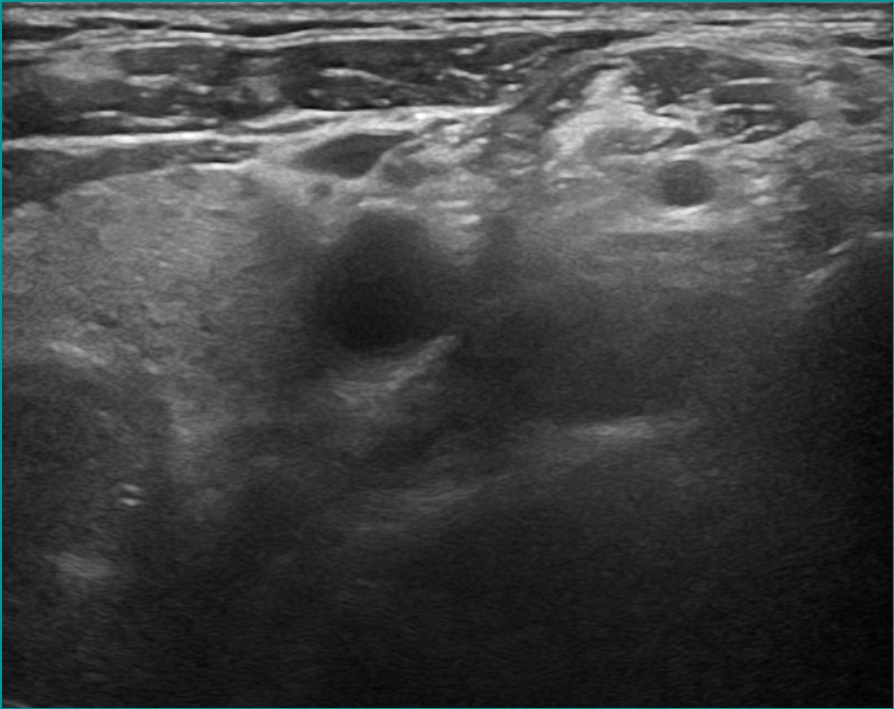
Neck ultrasound for thyroid disease.
Image 1: Grey-scale, transverse.
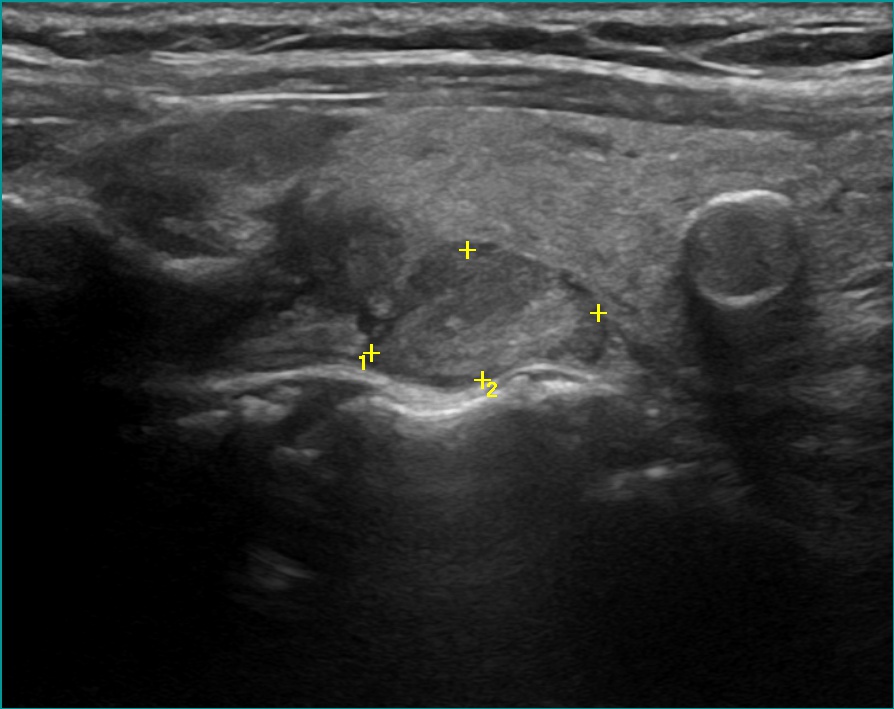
Image 2: Grey-scale, transverse, calipers placed.
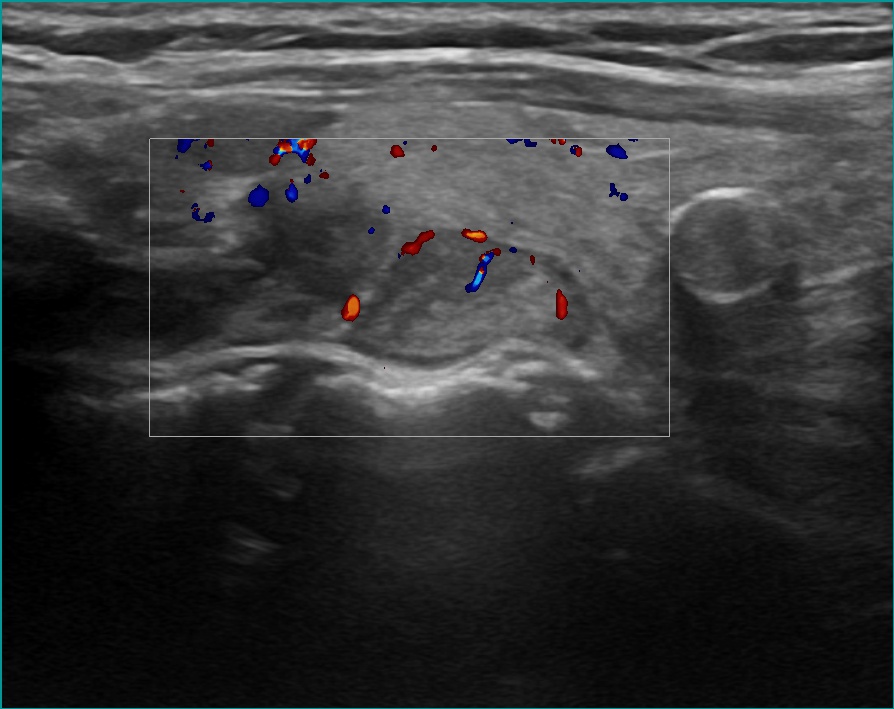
Image 3: Colour Doppler.
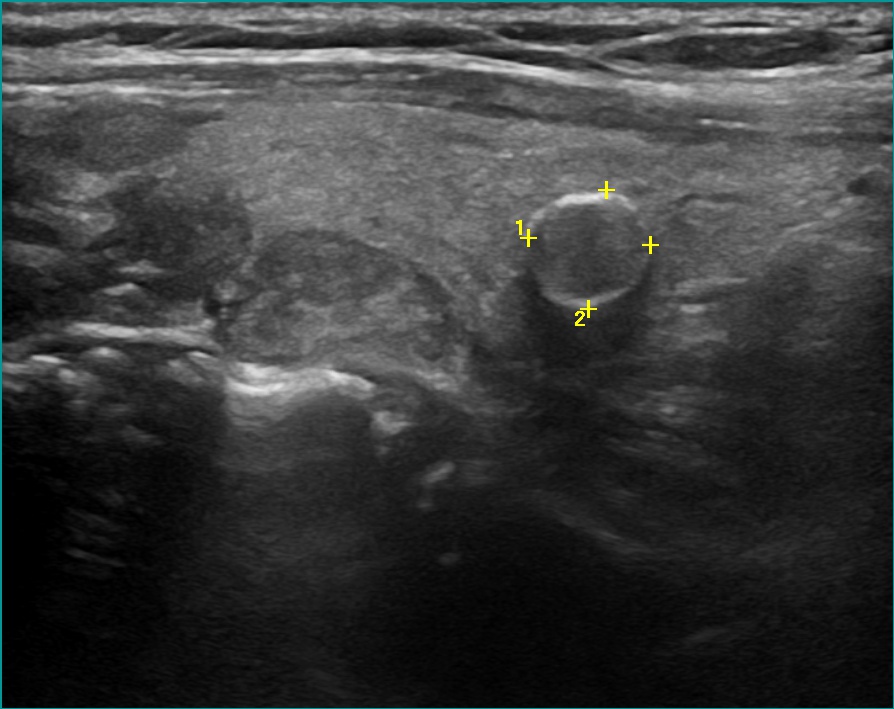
Image 4: Grey-scale, transverse, calipers placed.
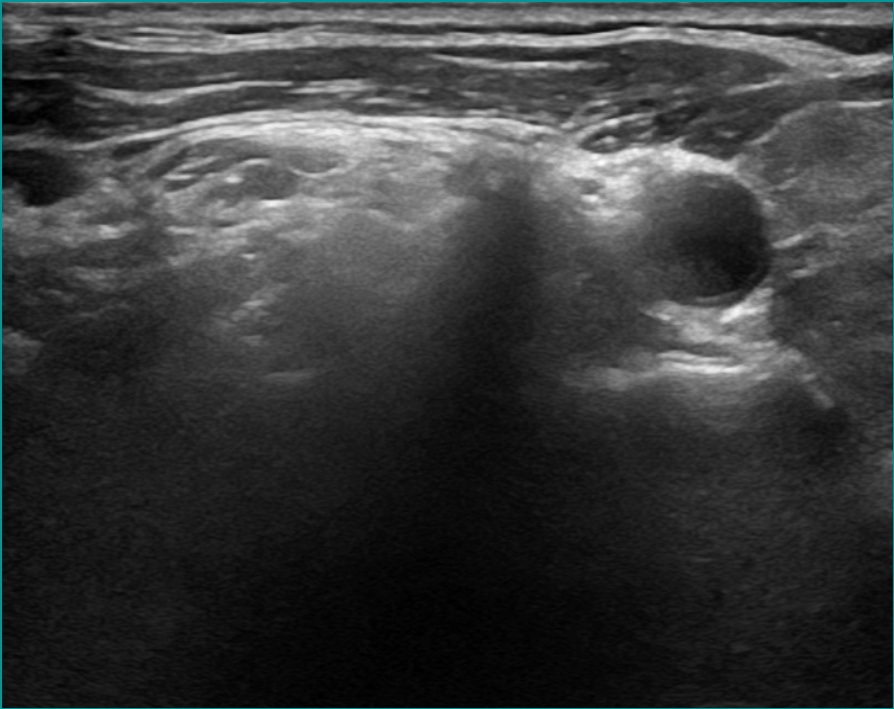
Image 5: Grey-scale, transverse.
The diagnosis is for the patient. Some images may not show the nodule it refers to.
Surgical histology: malignant.